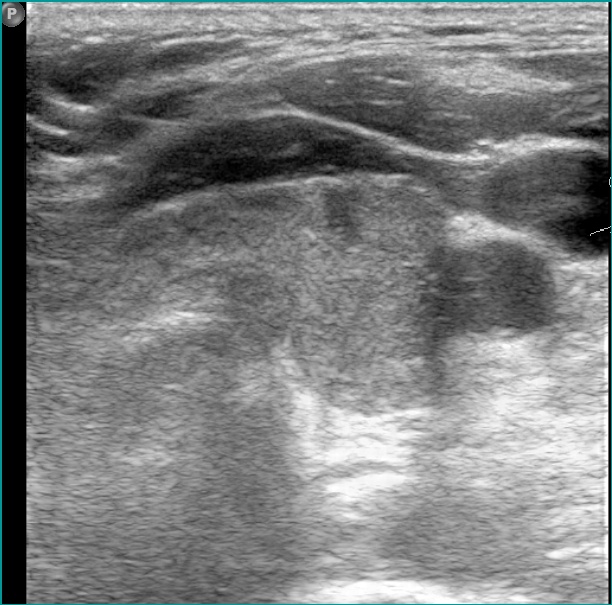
Ultrasound of the thyroid and neck.
Image 1: Grey-scale.
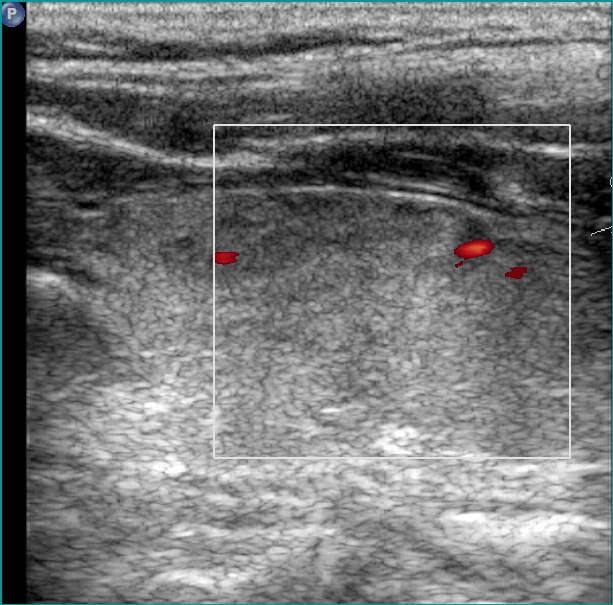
Image 2: Doppler mode.
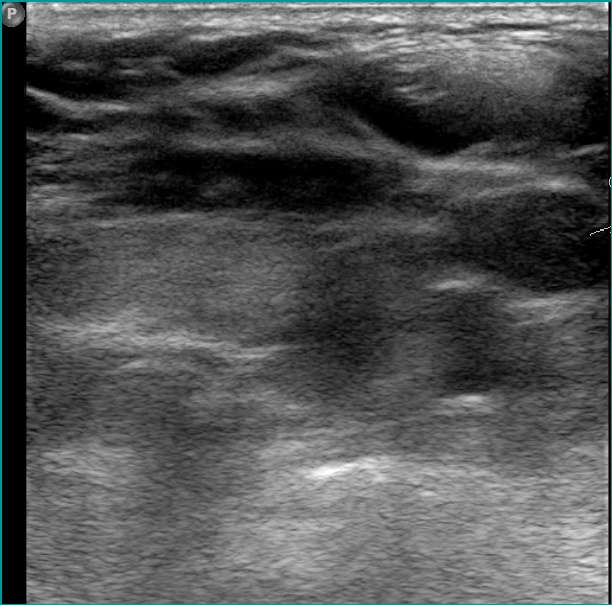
Image 3: Grey-scale.
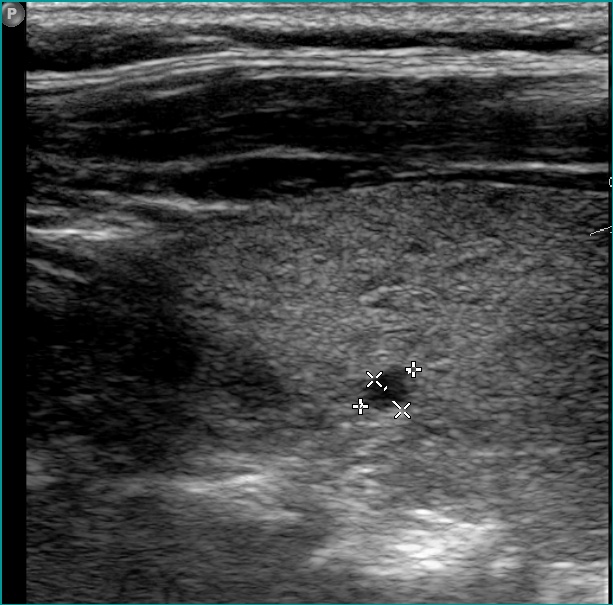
Image 4: Grey-scale, with calipers.
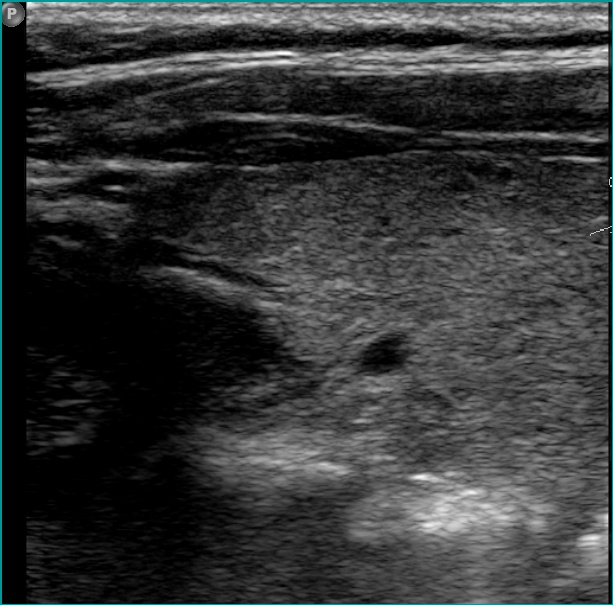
Image 5: Grey-scale.
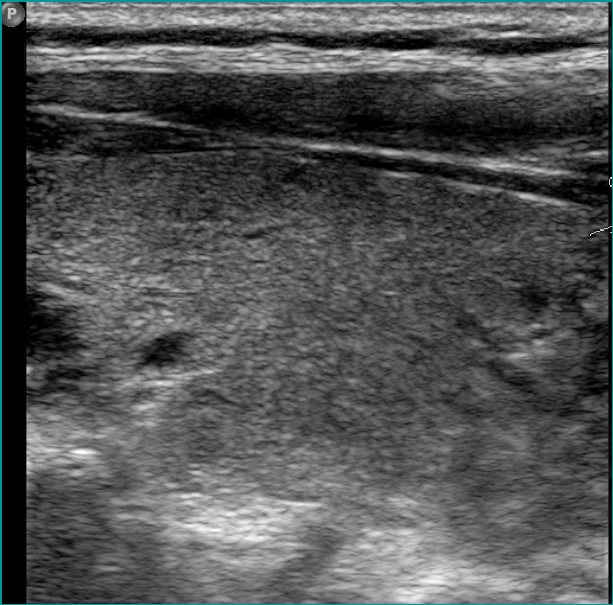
Image 6: Grey-scale.
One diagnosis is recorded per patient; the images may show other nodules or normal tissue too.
Final histological diagnosis after thyroidectomy: malignant.